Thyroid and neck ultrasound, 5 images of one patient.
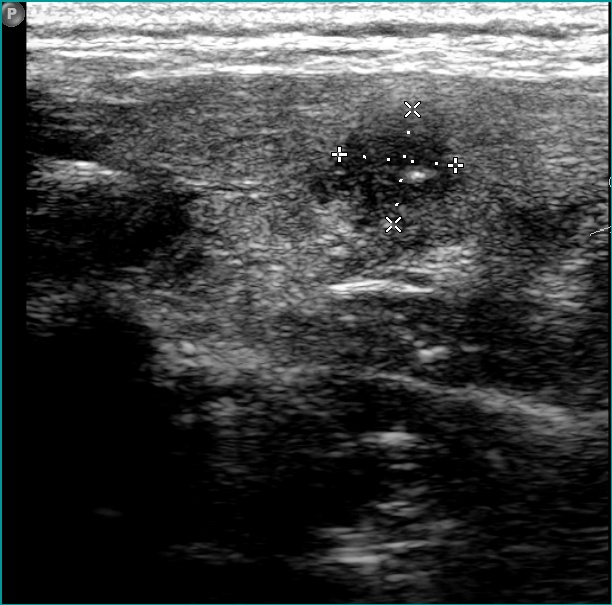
Image 1: Grey-scale, with calipers.
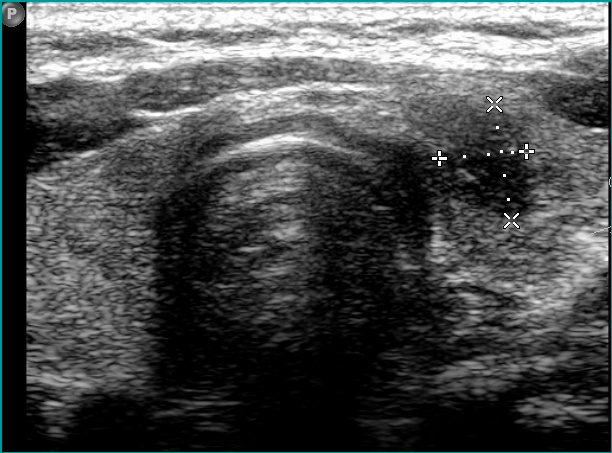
Image 2: Grey-scale, transverse, with calipers.
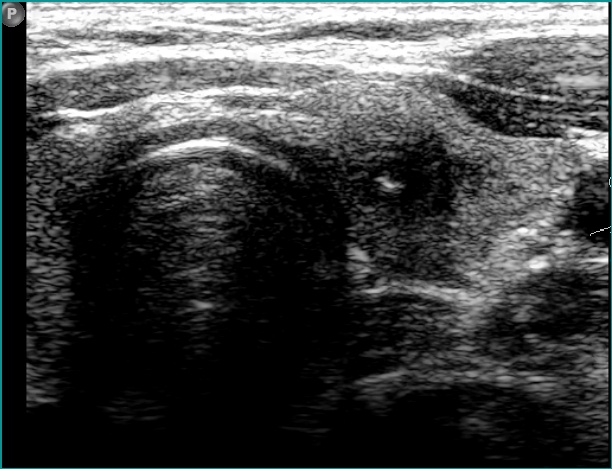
Image 3: Grey-scale, transverse.
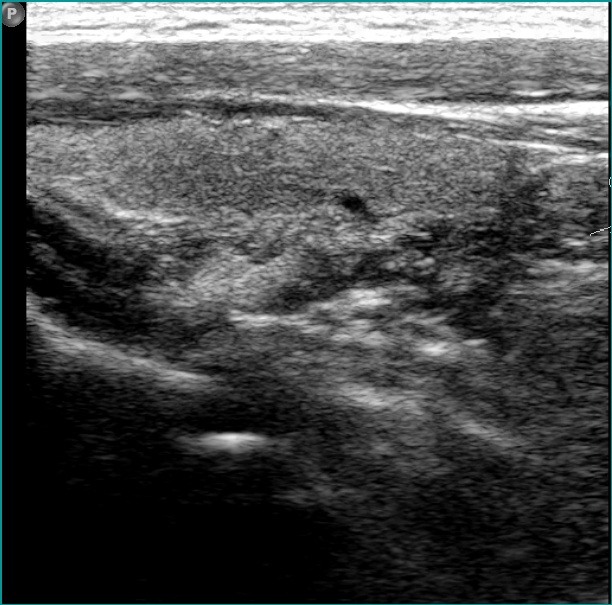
Image 4: Grey-scale.
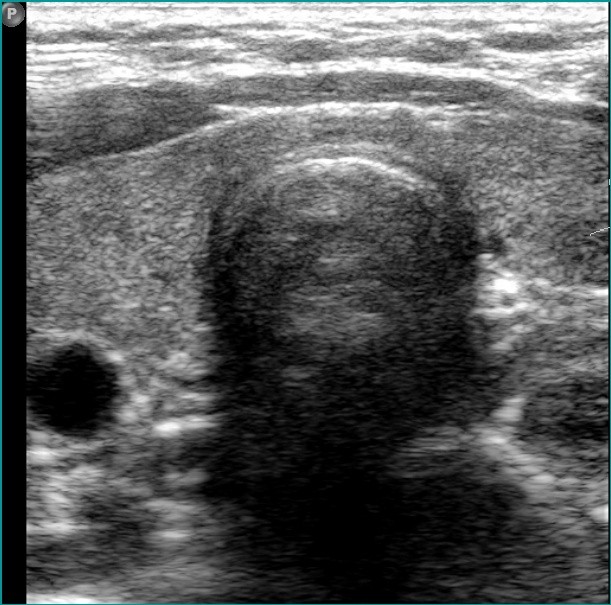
Image 5: Grey-scale, transverse.
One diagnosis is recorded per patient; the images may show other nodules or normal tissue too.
Pathology outcome: malignant.